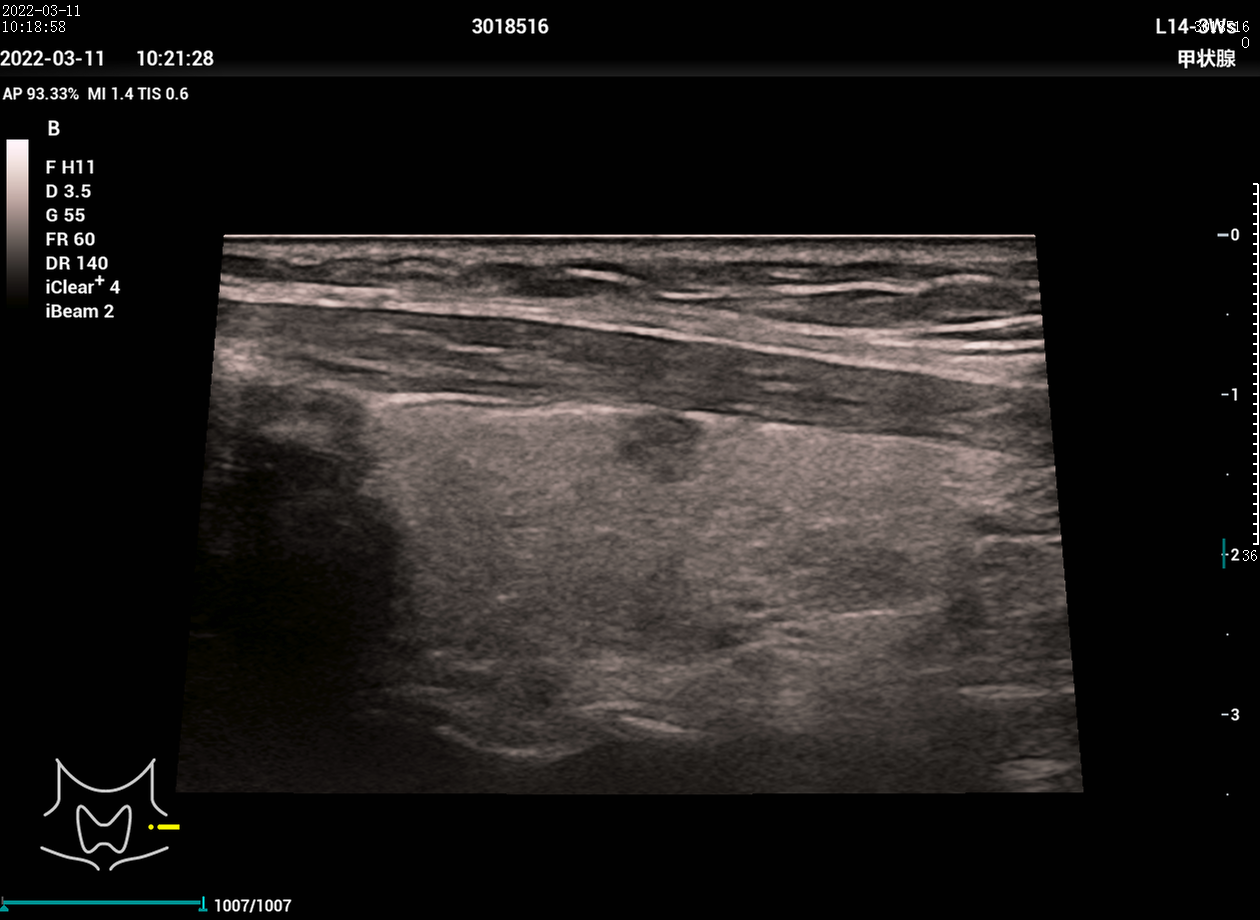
Ultrasound of the thyroid and neck.
Image 1: Grey-scale.
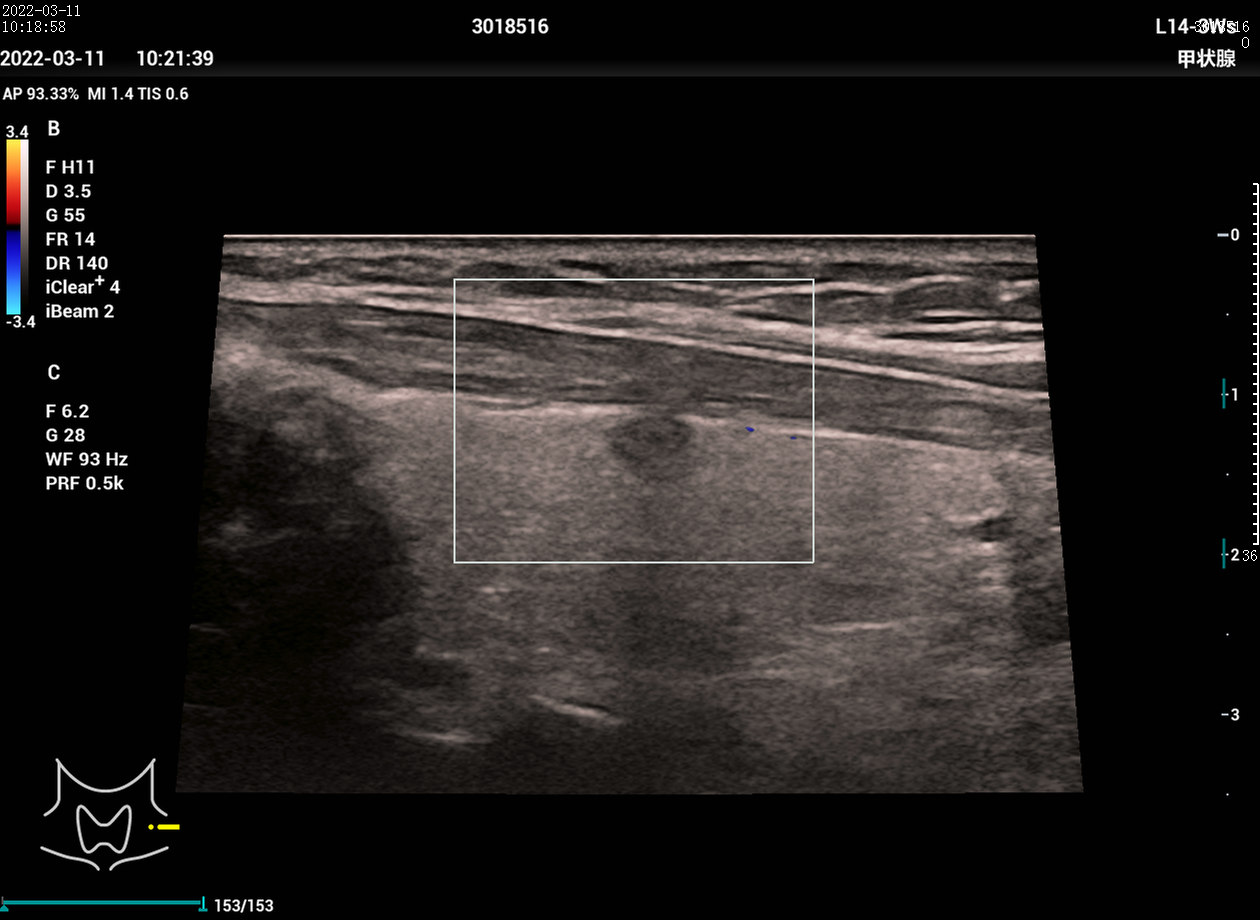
Image 2: Colour flow Doppler.
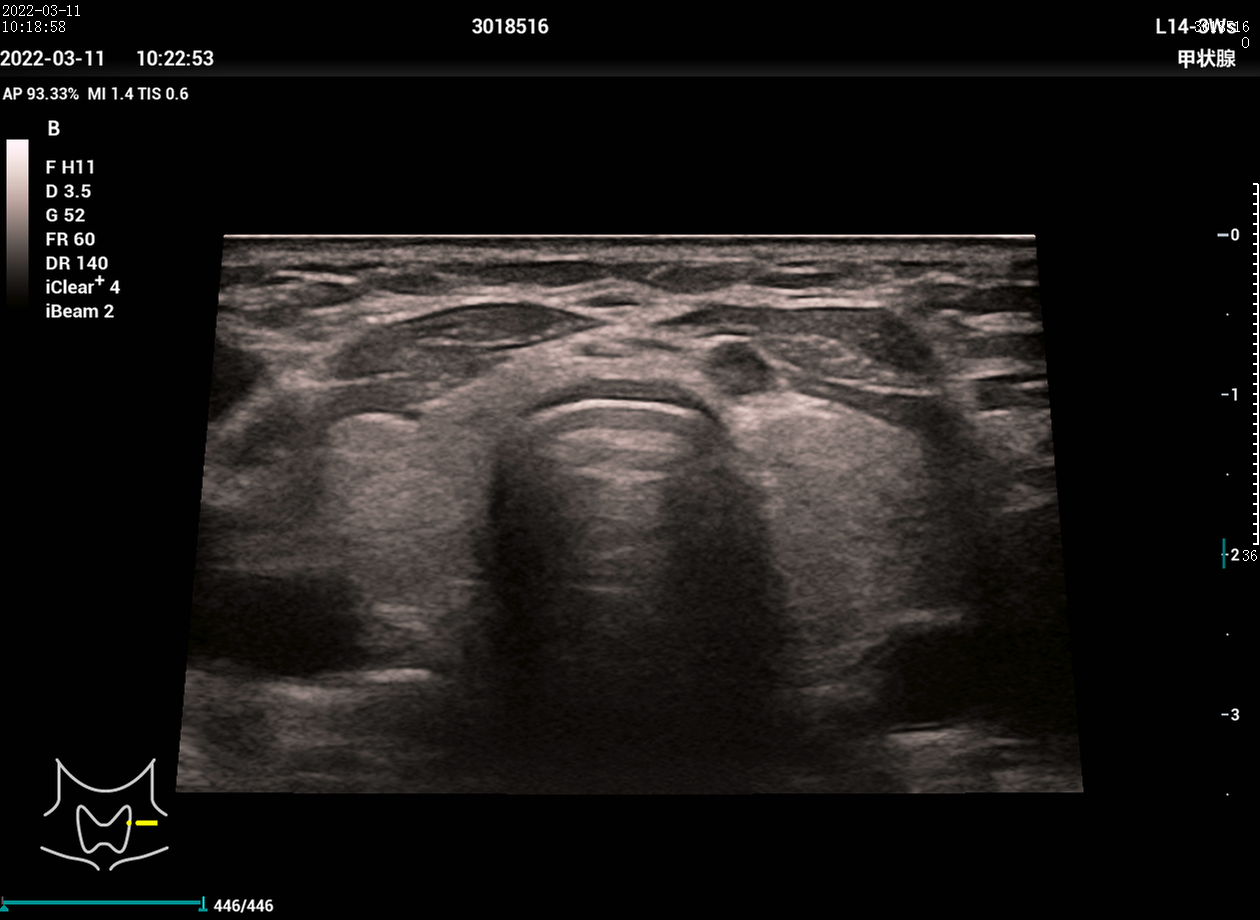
Image 3: Grey-scale, transverse.
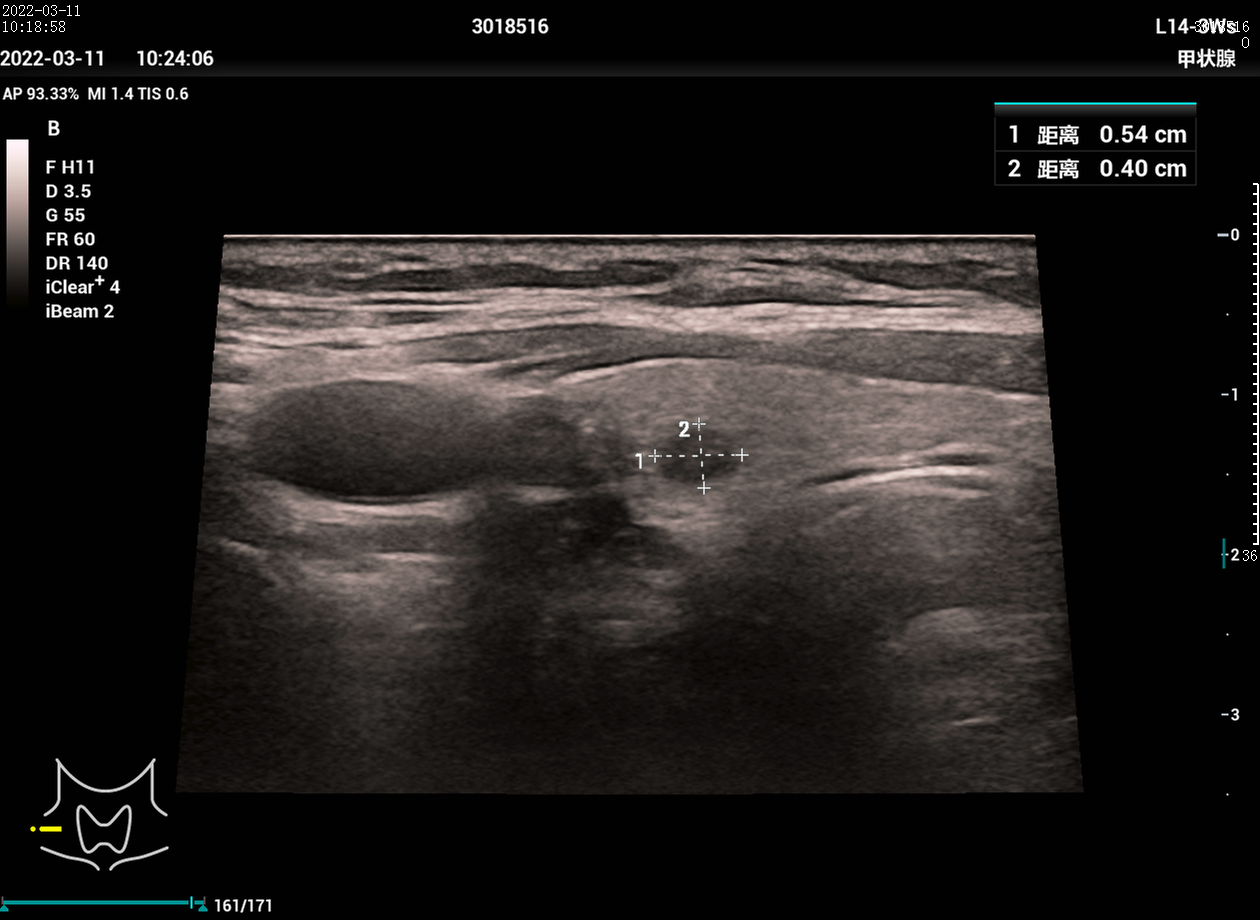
Image 4: Grey-scale, calipers placed.
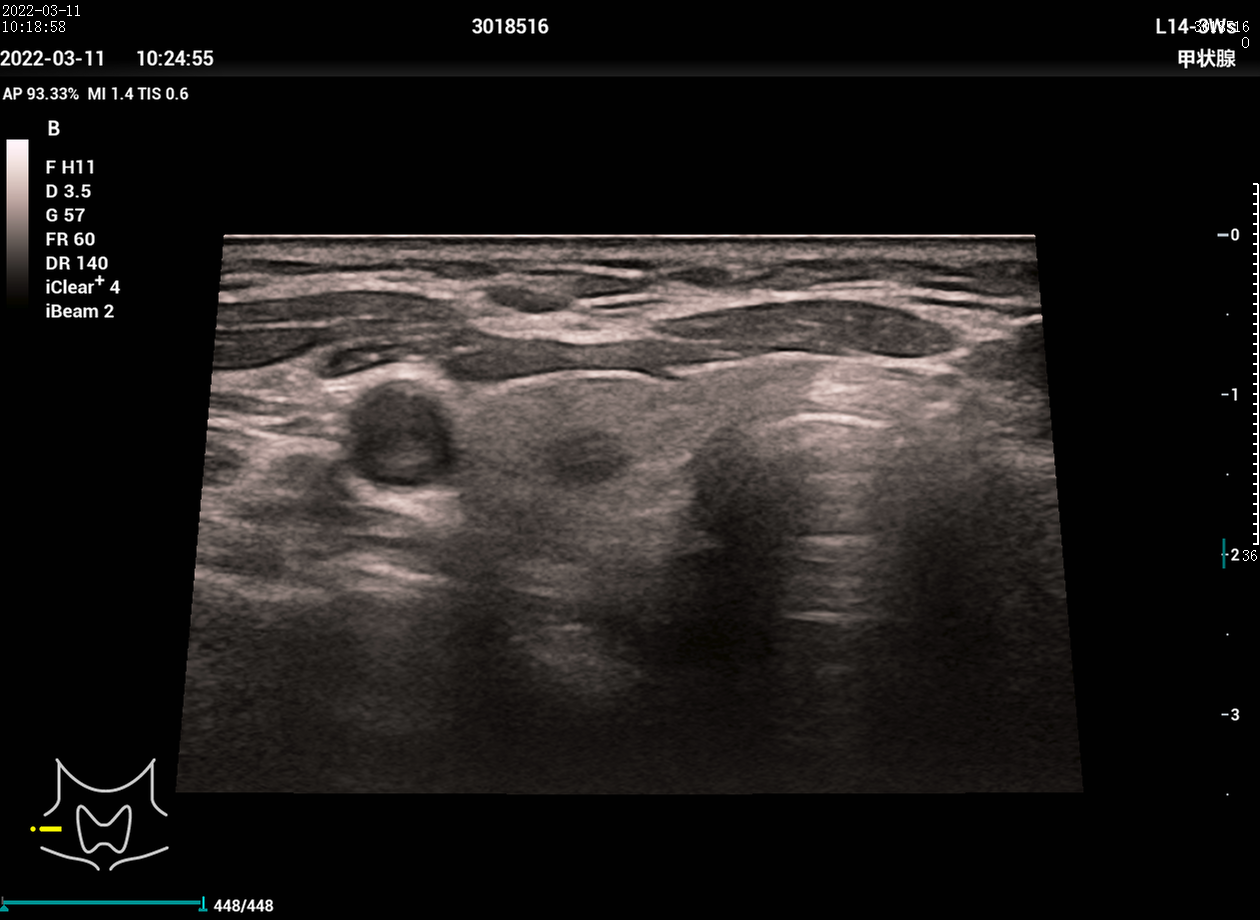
Image 5: Grey-scale, transverse.
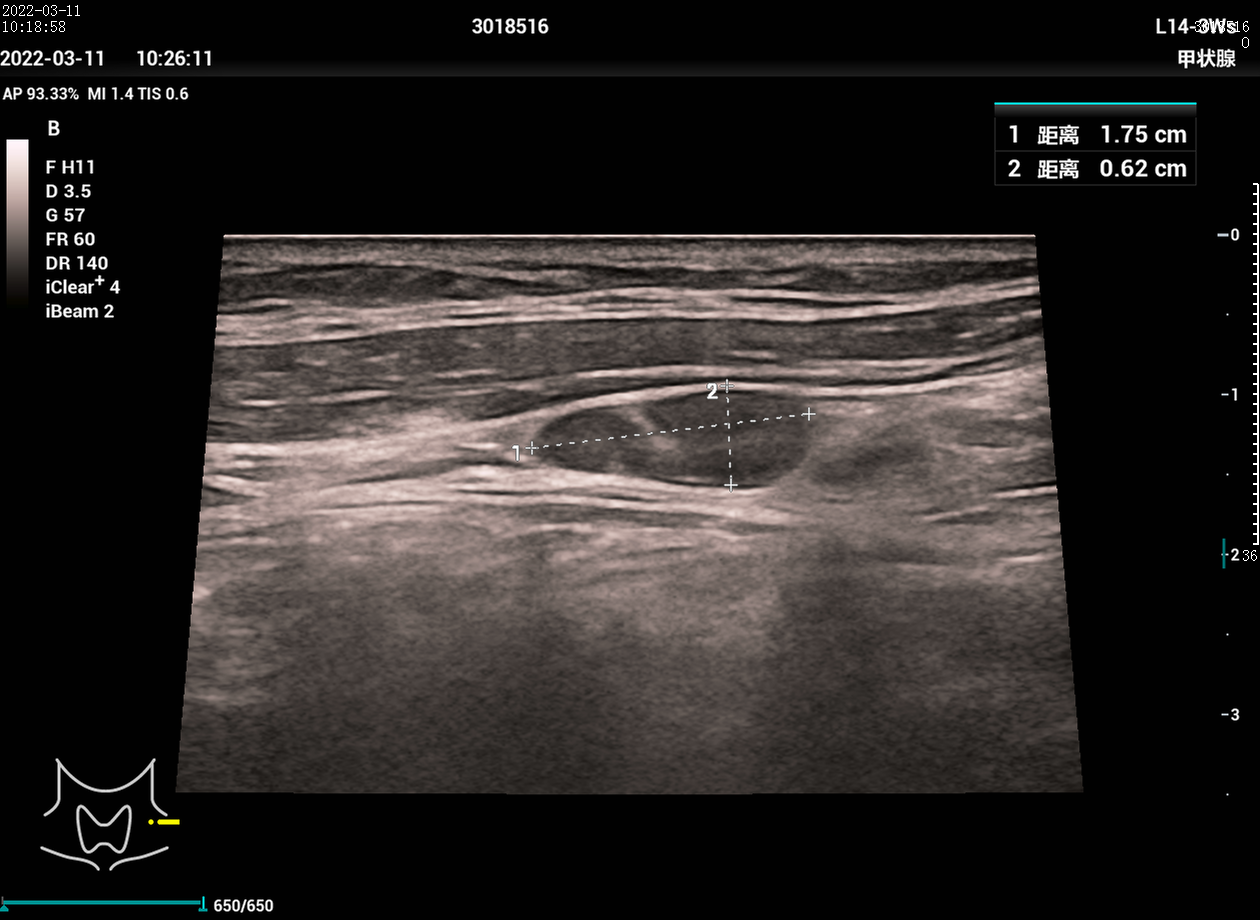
Image 6: Grey-scale, calipers placed.
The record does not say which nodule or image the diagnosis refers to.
Postoperative pathology: malignant.